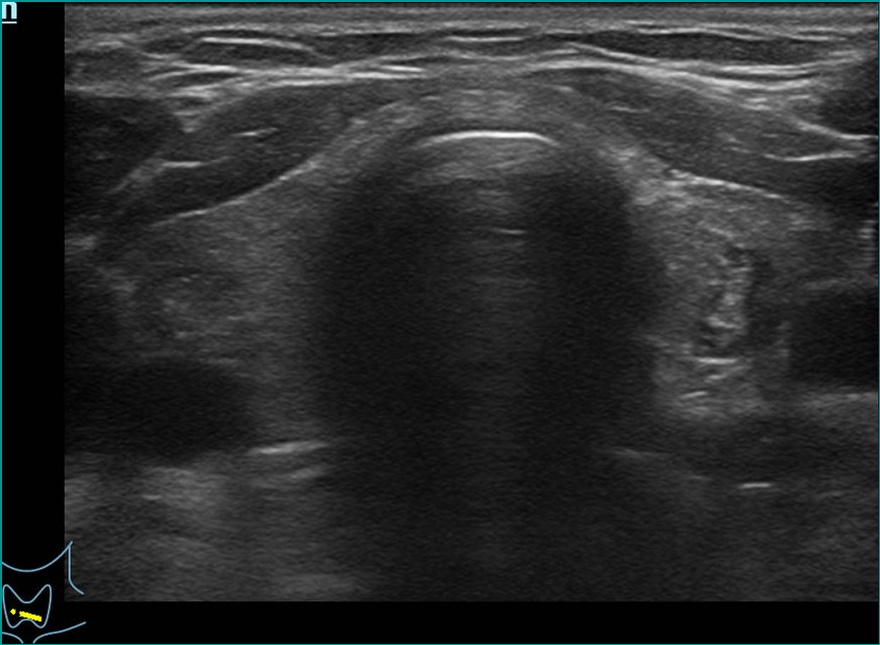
Ultrasound of the thyroid and neck.
Image 1: Grey-scale, transverse.
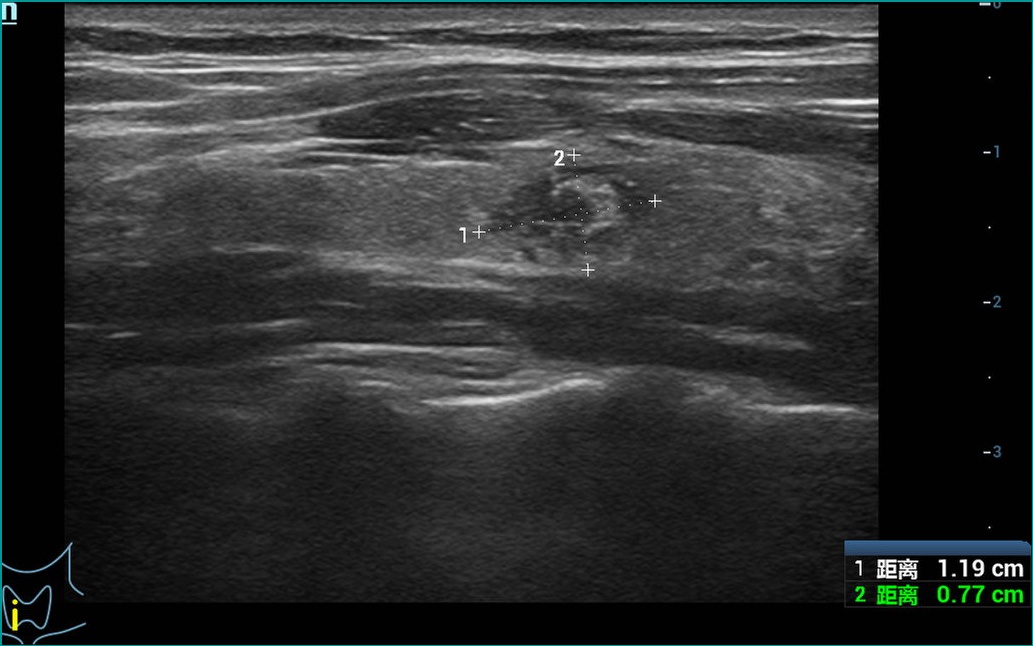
Image 2: Grey-scale, longitudinal, with calipers.
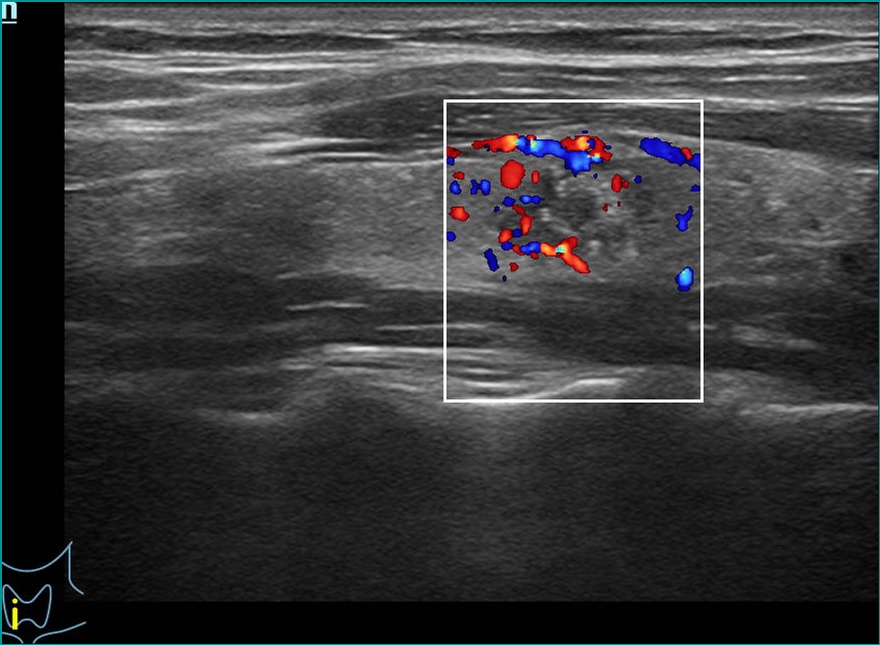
Image 3: Colour Doppler, longitudinal.
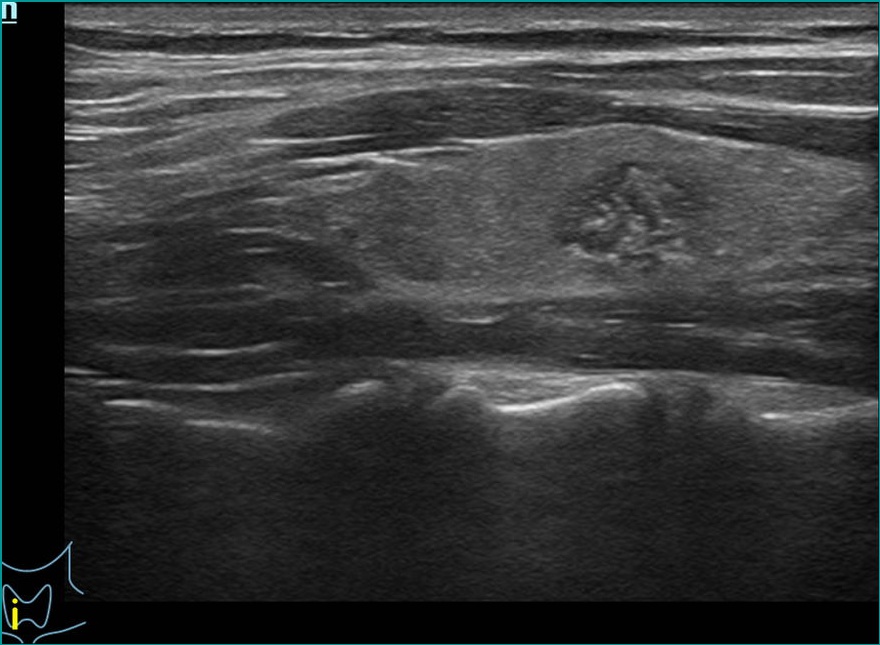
Image 4: Grey-scale, longitudinal.
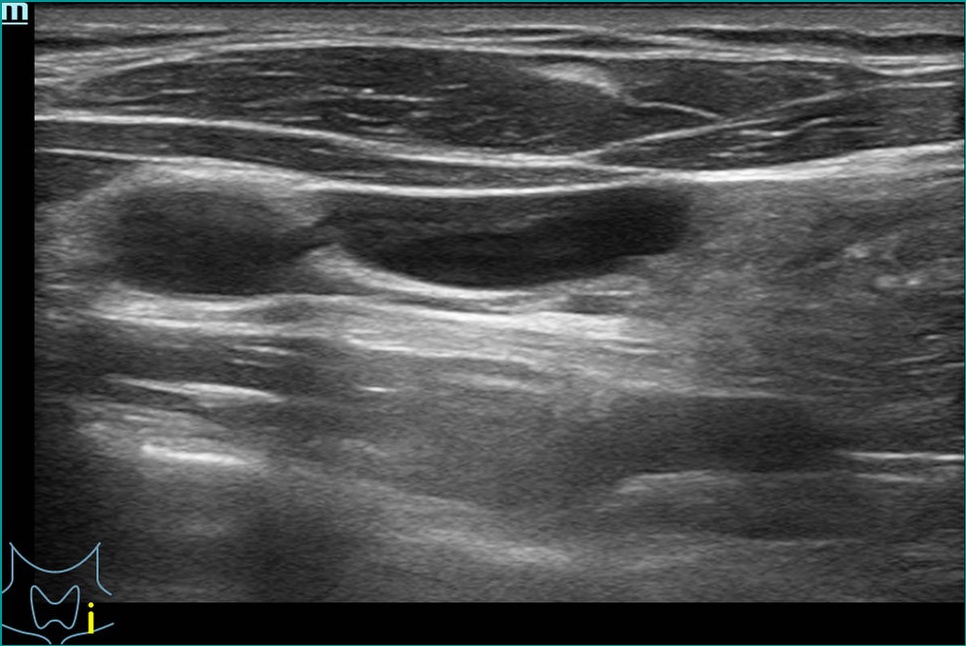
Image 5: Grey-scale.
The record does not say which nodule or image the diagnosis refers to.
Pathology outcome: malignant.